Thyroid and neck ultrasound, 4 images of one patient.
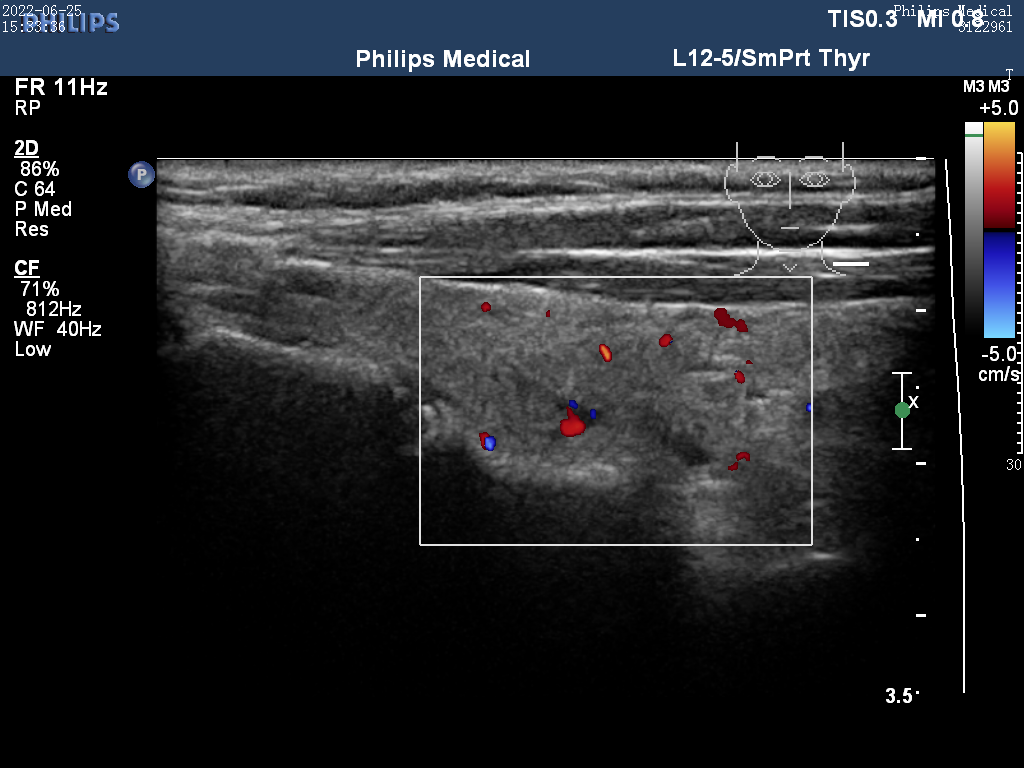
Image 1: Colour flow Doppler.
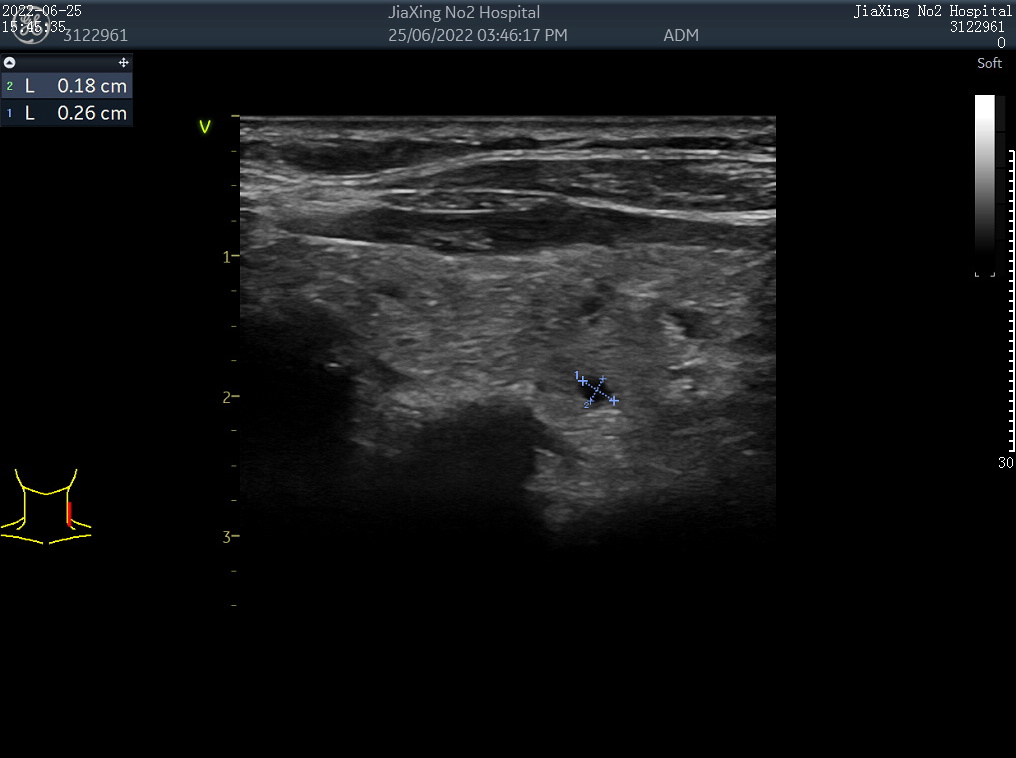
Image 2: Grey-scale, longitudinal, with calipers.
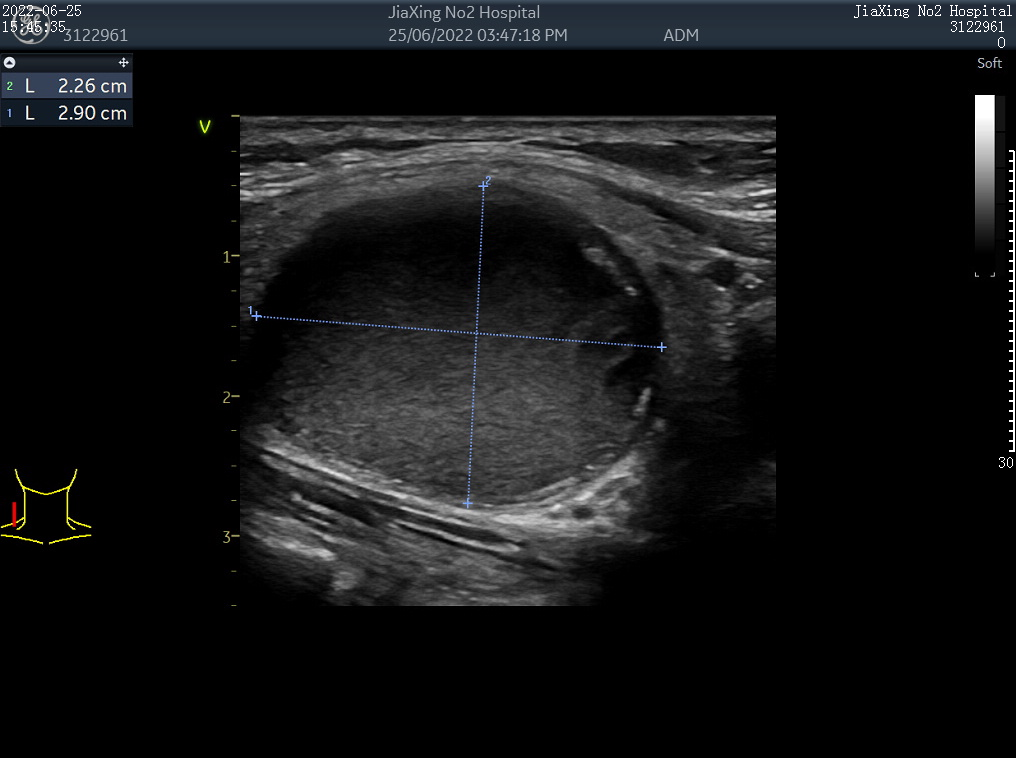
Image 3: Grey-scale, with calipers.
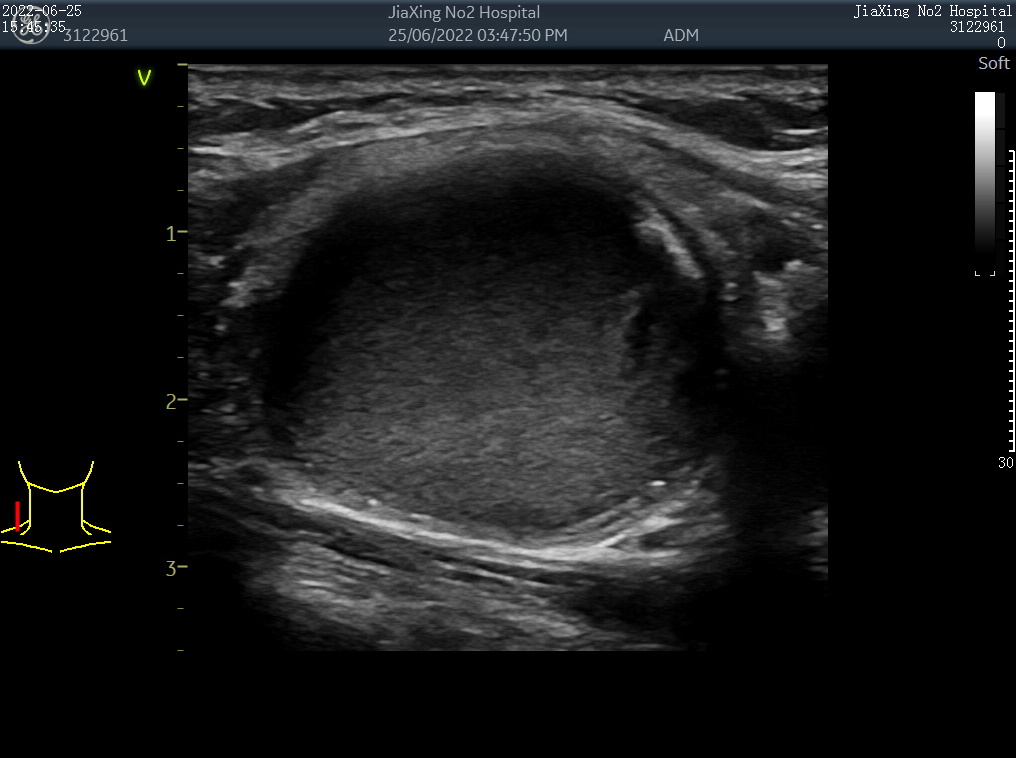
Image 4: Grey-scale.
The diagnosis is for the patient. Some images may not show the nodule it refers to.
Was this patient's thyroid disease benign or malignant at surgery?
Benign.